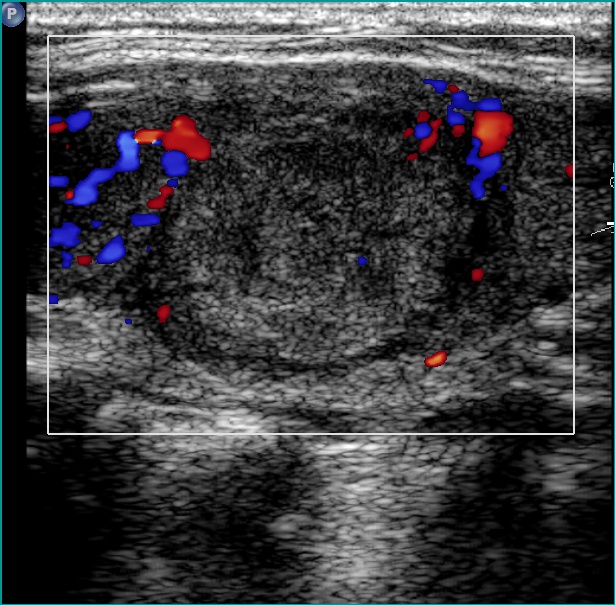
Neck ultrasound for thyroid disease.
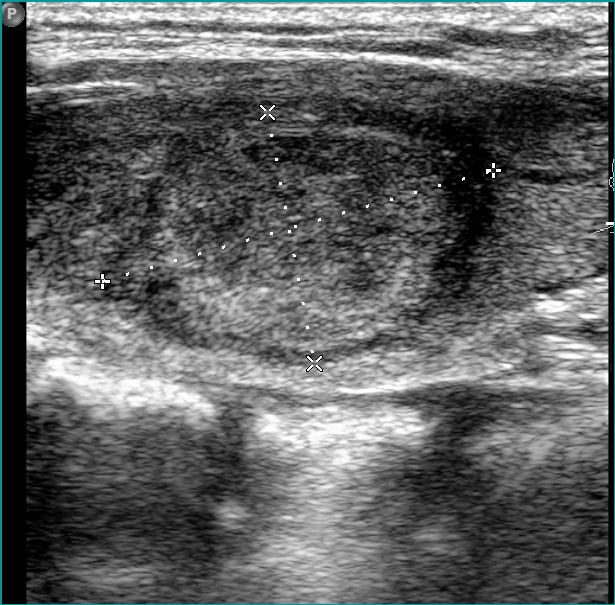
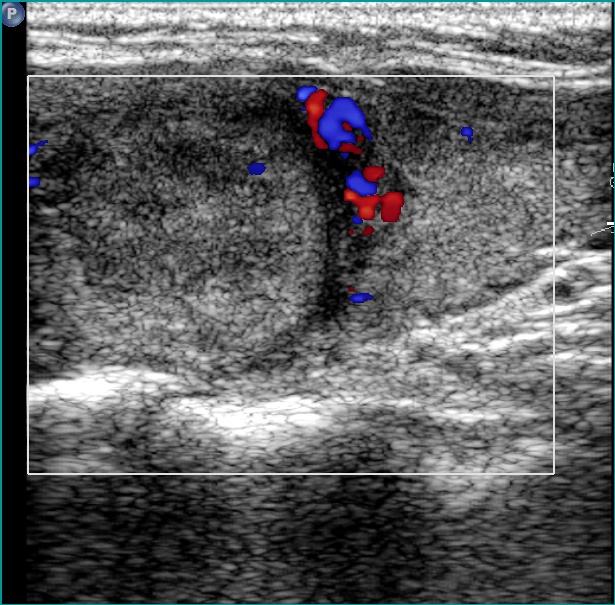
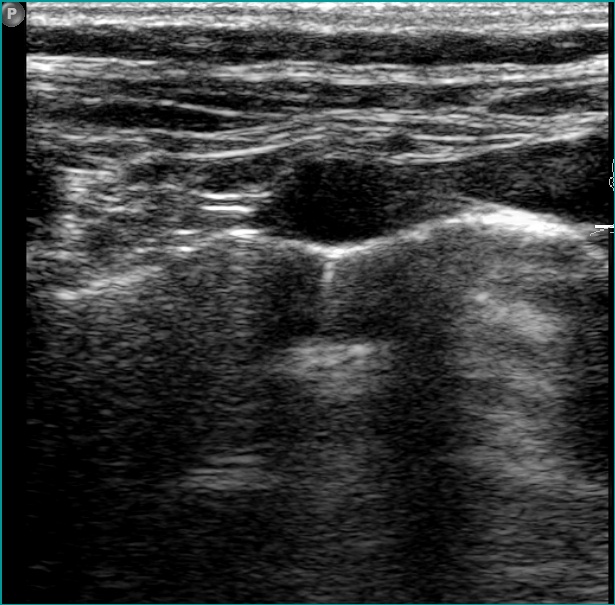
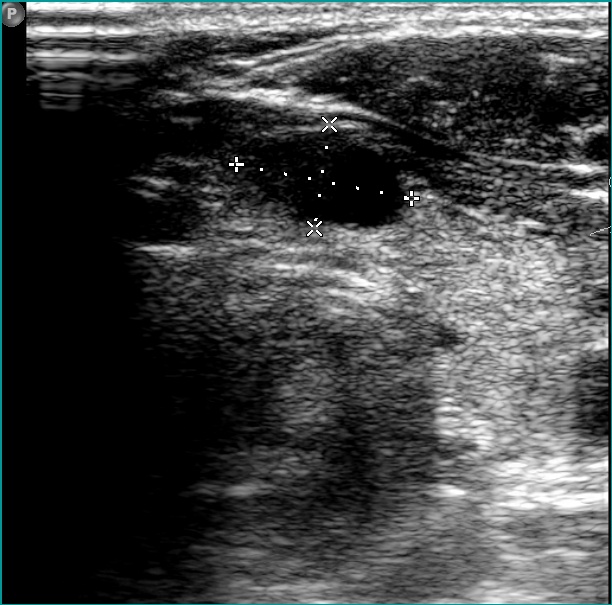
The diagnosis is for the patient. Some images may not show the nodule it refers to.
{"images": [{"image": 1, "mode": "colour Doppler", "plane": null, "calipers": false}, {"image": 2, "mode": "B-mode", "plane": null, "calipers": true}, {"image": 3, "mode": "colour Doppler", "plane": null, "calipers": false}, {"image": 4, "mode": "B-mode", "plane": null, "calipers": false}, {"image": 5, "mode": "B-mode", "plane": null, "calipers": true}], "surgical_pathology": "malignant"}